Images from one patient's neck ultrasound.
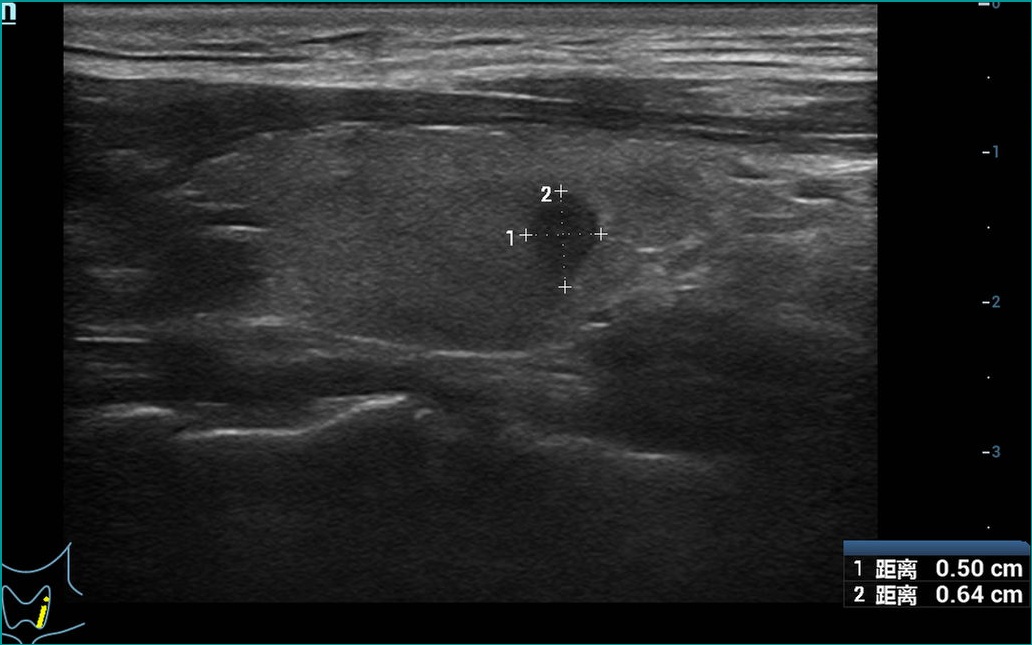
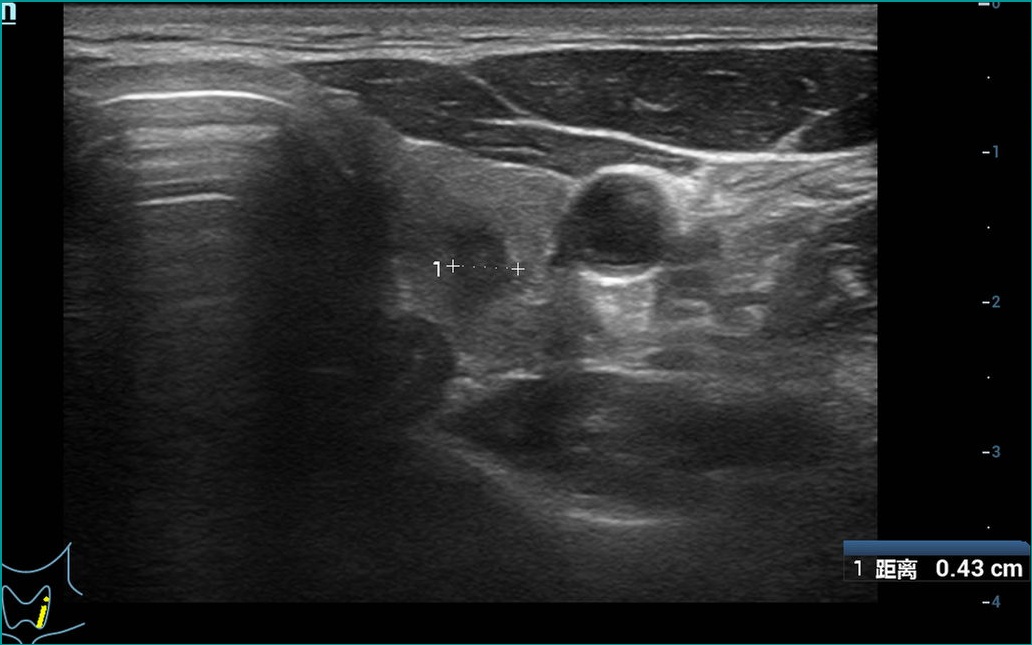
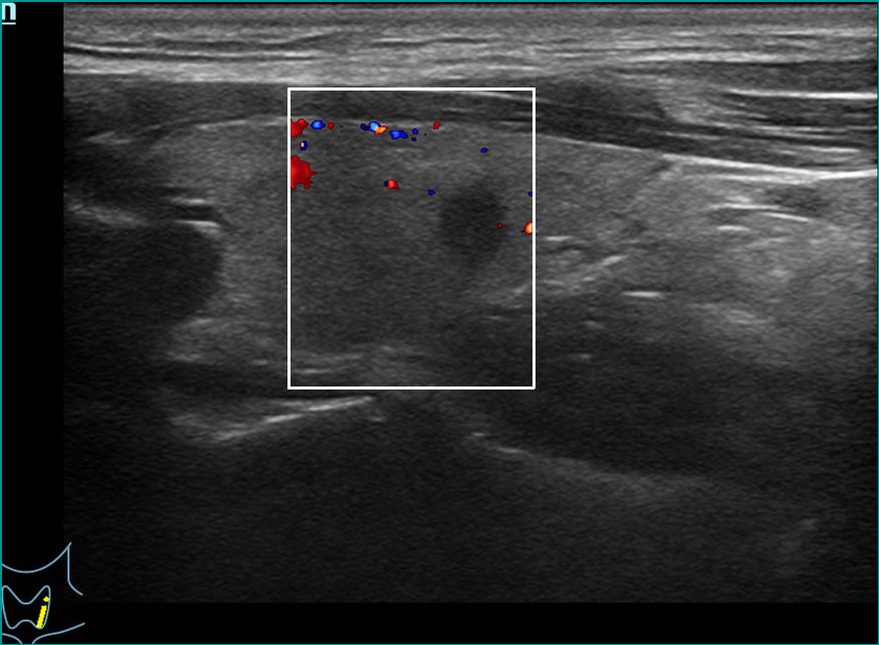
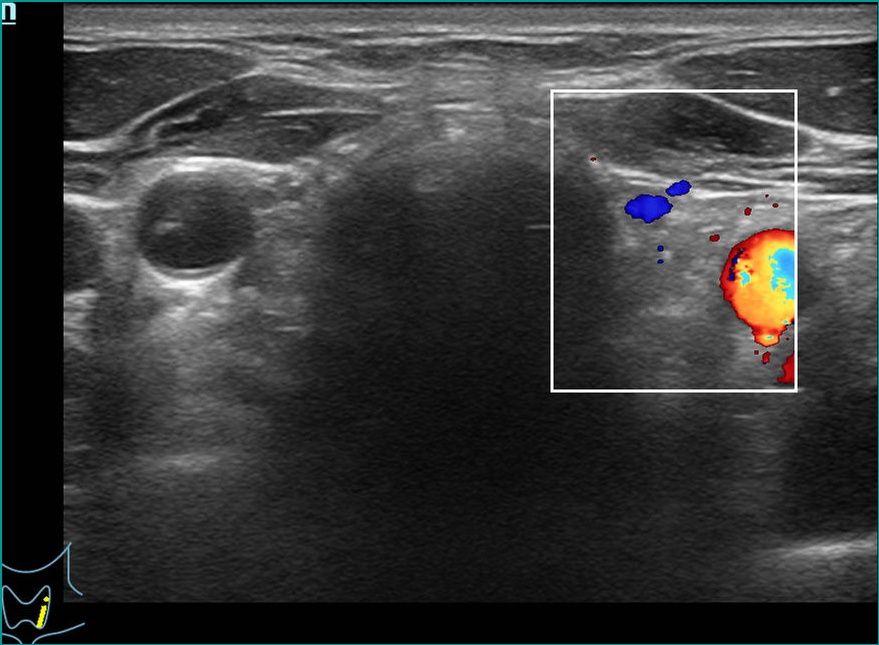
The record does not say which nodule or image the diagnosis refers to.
{"images": [{"image": 1, "mode": "B-mode", "plane": "longitudinal", "calipers": true}, {"image": 2, "mode": "B-mode", "plane": null, "calipers": true}, {"image": 3, "mode": "colour Doppler", "plane": "longitudinal", "calipers": false}, {"image": 4, "mode": "colour Doppler", "plane": null, "calipers": false}], "surgical_pathology": "malignant"}